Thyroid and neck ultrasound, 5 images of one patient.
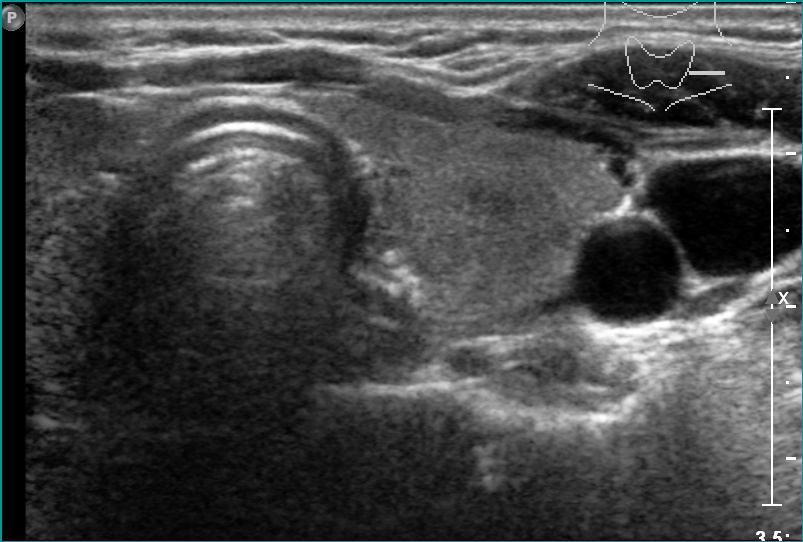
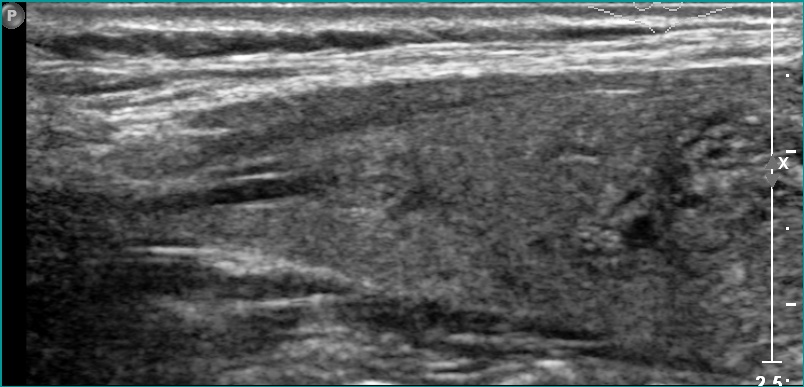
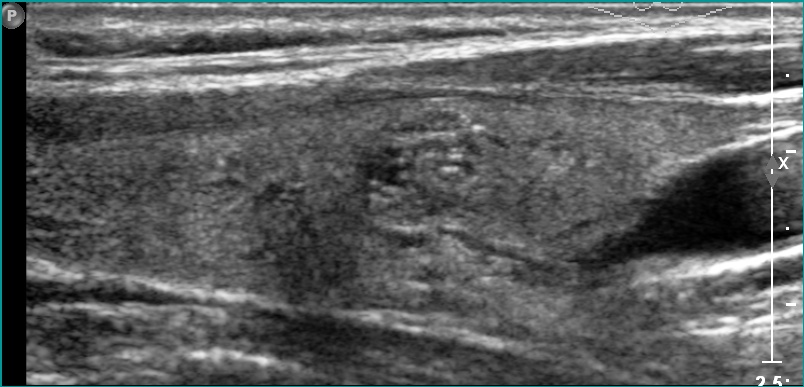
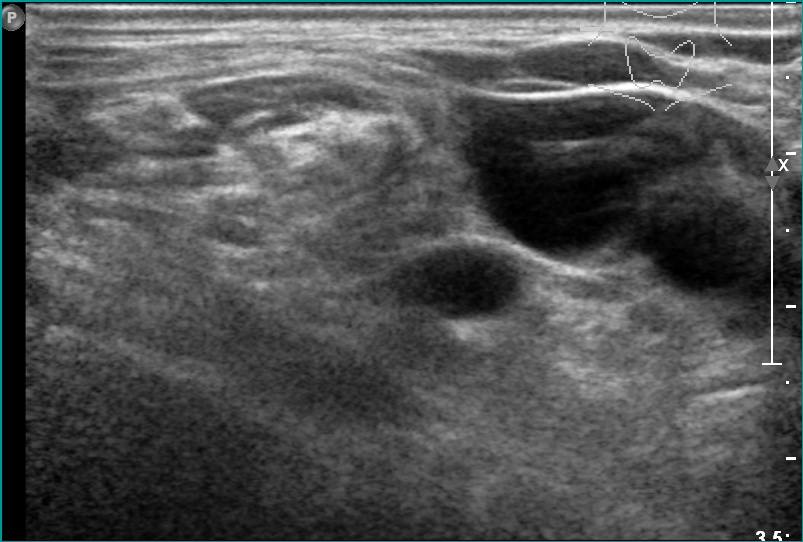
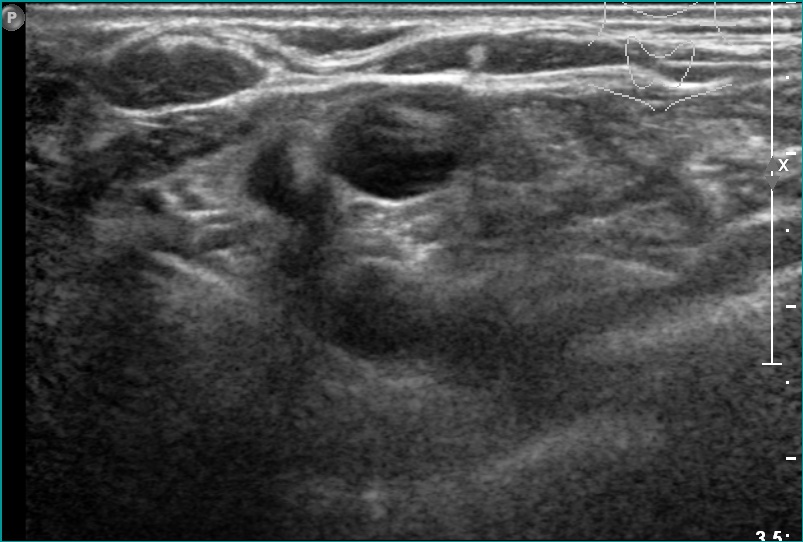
Grey-scale: all images. Transverse: image 1. Longitudinal: images 2 and 3. No calipers are shown.
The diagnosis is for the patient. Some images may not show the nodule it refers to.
Pathology after thyroid surgery: malignant.